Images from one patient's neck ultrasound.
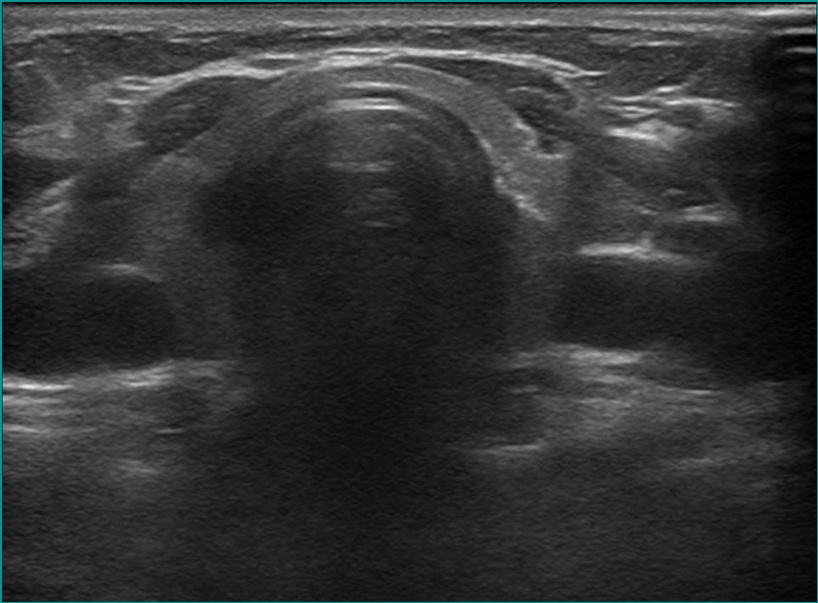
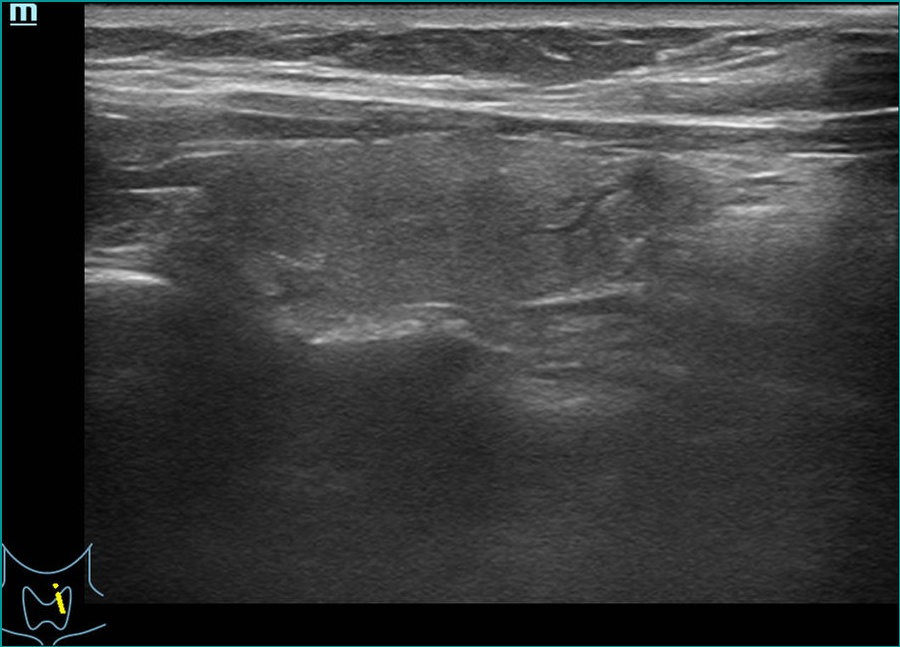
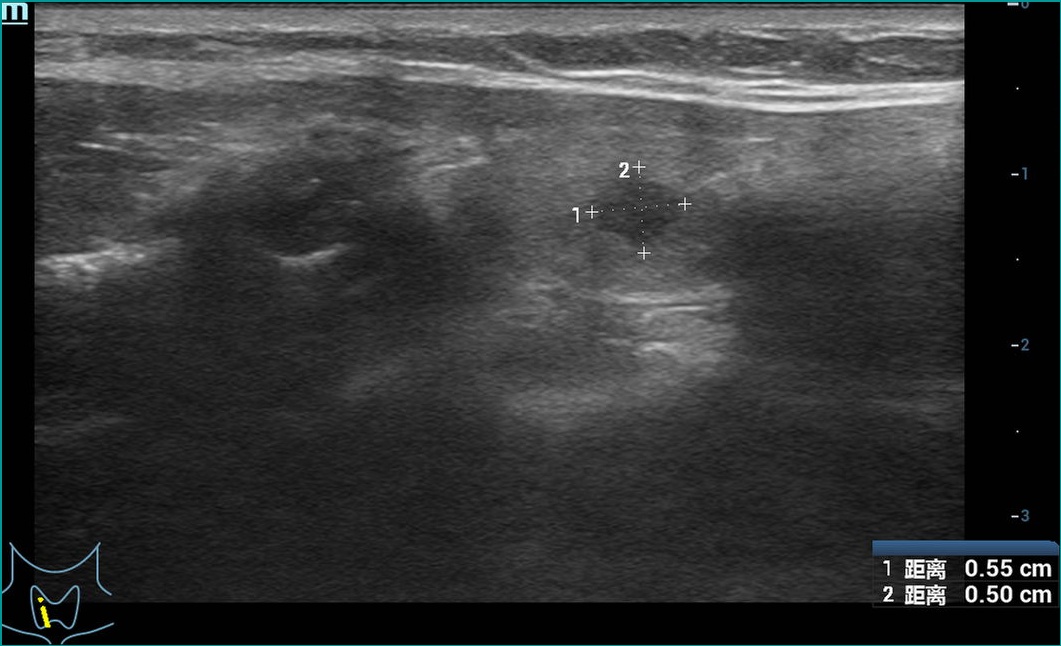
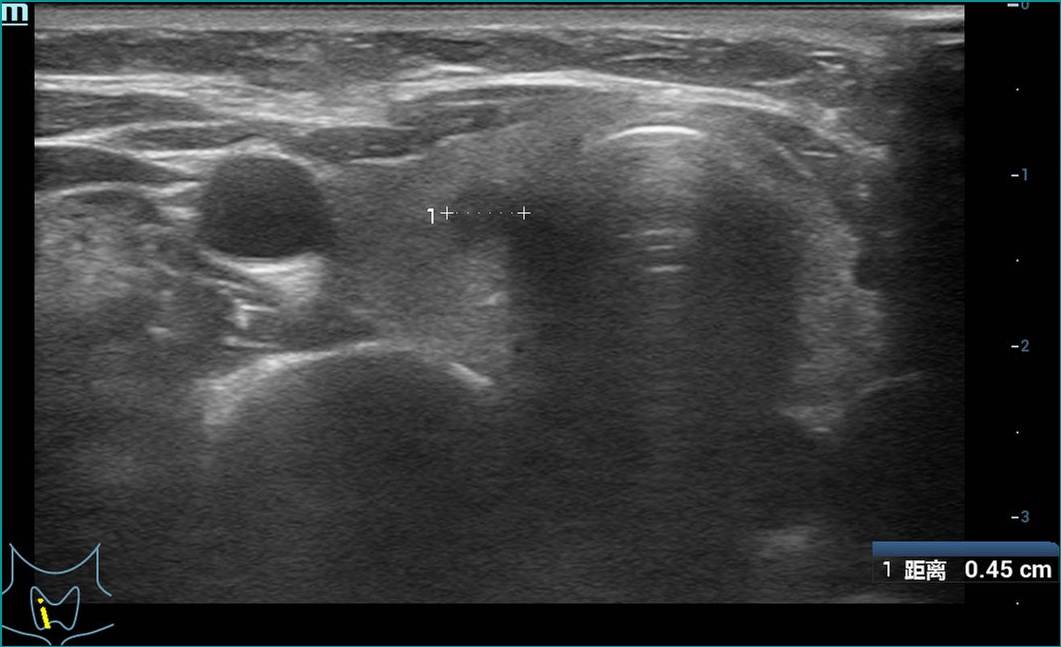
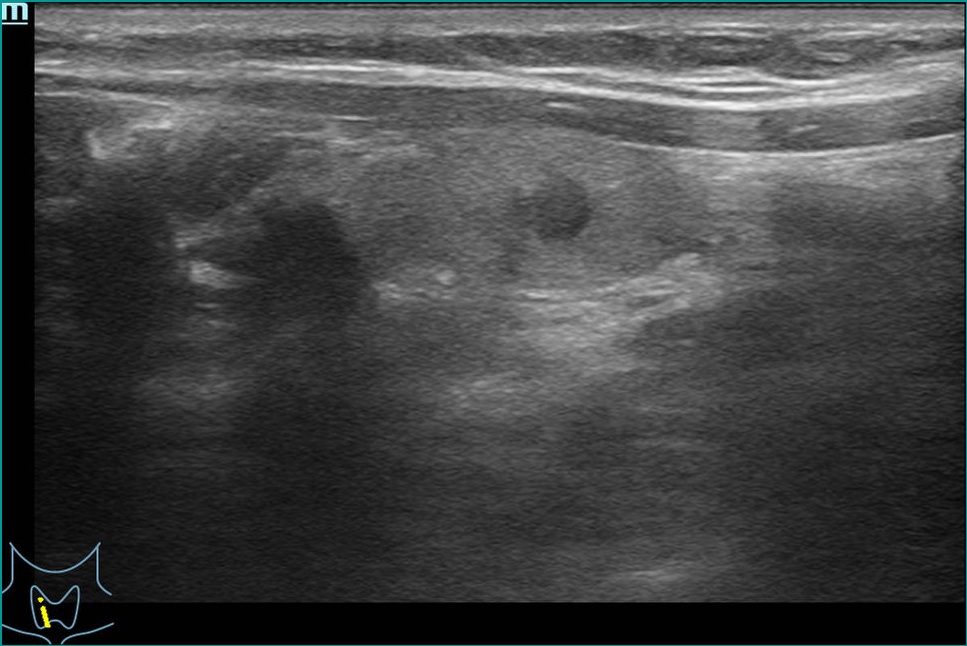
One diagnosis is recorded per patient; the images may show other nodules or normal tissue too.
{"images": [{"image": 1, "mode": "B-mode", "plane": "transverse", "calipers": false}, {"image": 2, "mode": "B-mode", "plane": "longitudinal", "calipers": false}, {"image": 3, "mode": "B-mode", "plane": null, "calipers": true}, {"image": 4, "mode": "B-mode", "plane": null, "calipers": true}, {"image": 5, "mode": "B-mode", "plane": null, "calipers": false}], "surgical_pathology": "malignant"}